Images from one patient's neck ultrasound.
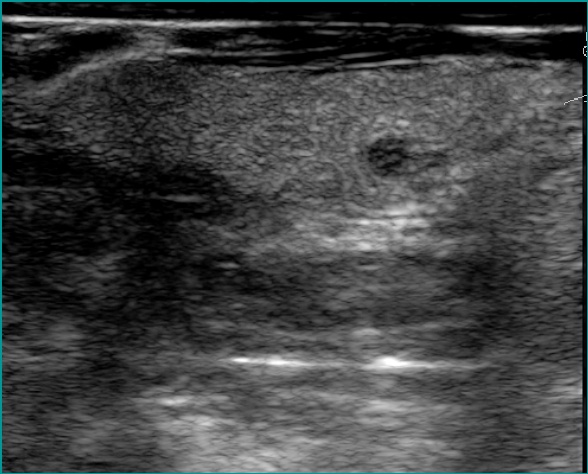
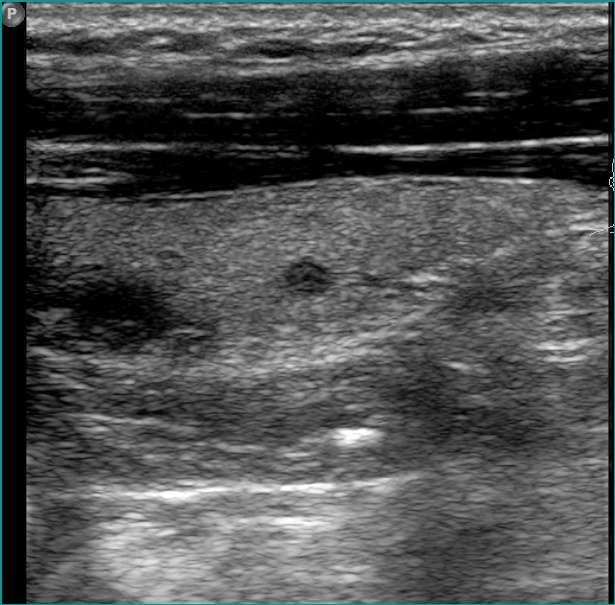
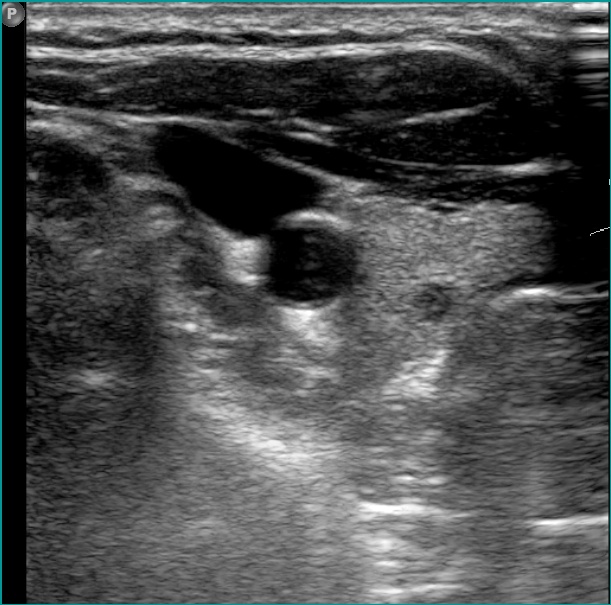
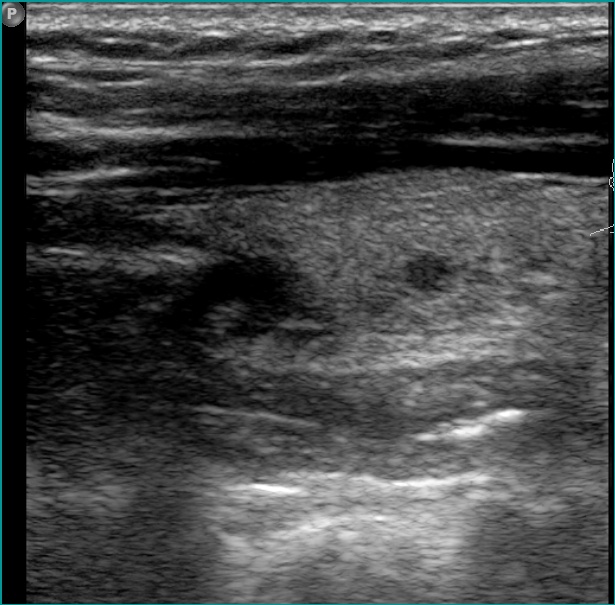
Grey-scale: all images. Transverse: image 3. Longitudinal: images 2 and 4. No calipers are shown.
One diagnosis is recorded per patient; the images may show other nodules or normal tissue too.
Final histological diagnosis after thyroidectomy: malignant.